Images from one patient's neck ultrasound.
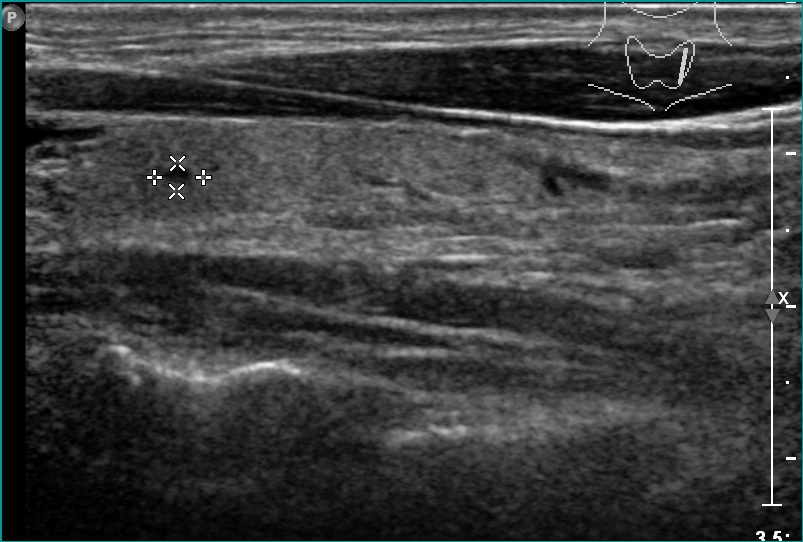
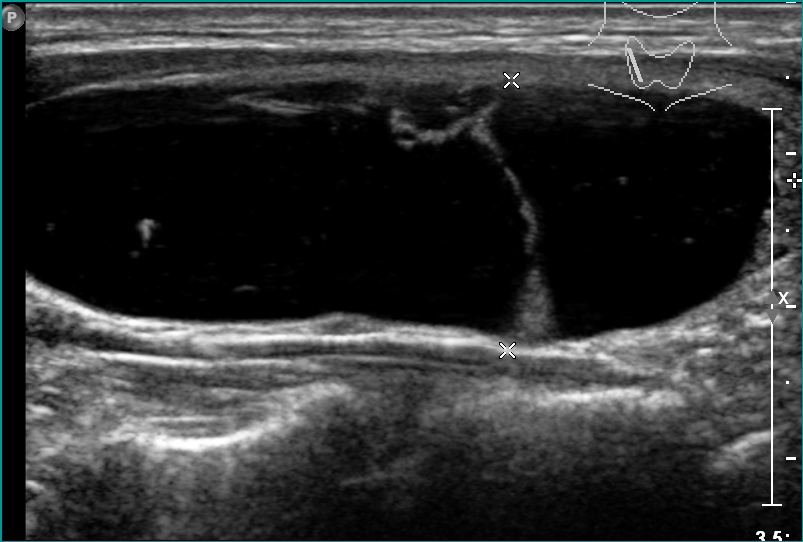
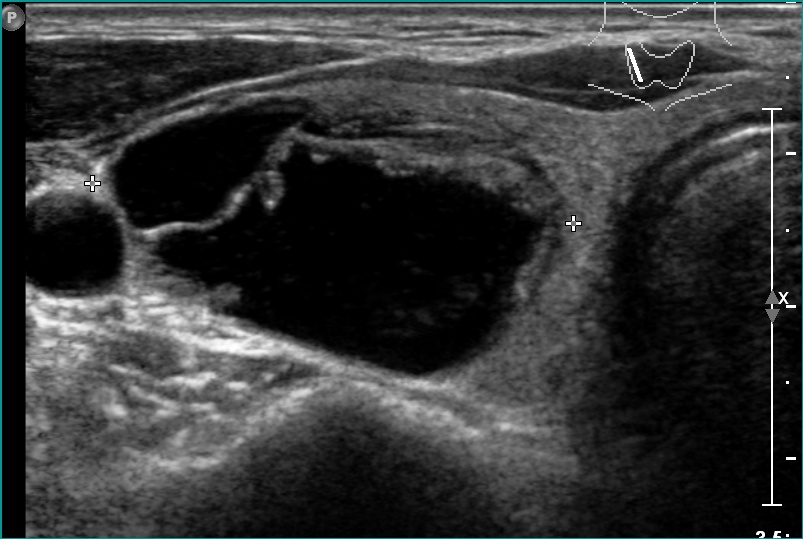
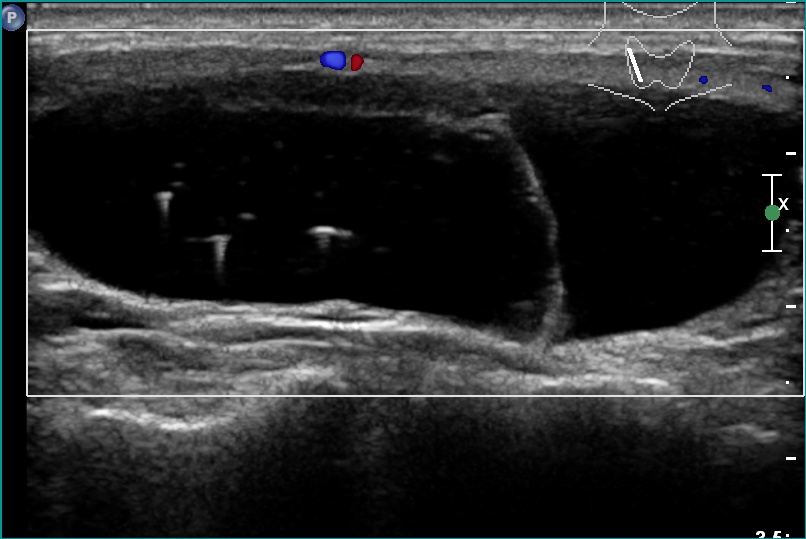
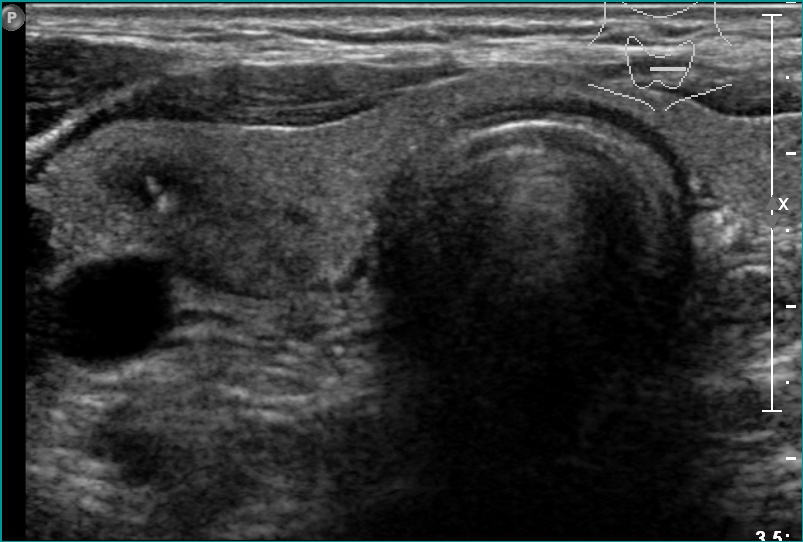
B-mode: images 1, 2, 3 and 5. Doppler mode: image 4. Transverse: image 5. Longitudinal: images 1, 2 and 4. Calipers on images 1, 2 and 3.
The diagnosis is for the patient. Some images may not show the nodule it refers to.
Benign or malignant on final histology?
The thyroid tissue removed at surgery was benign on histology.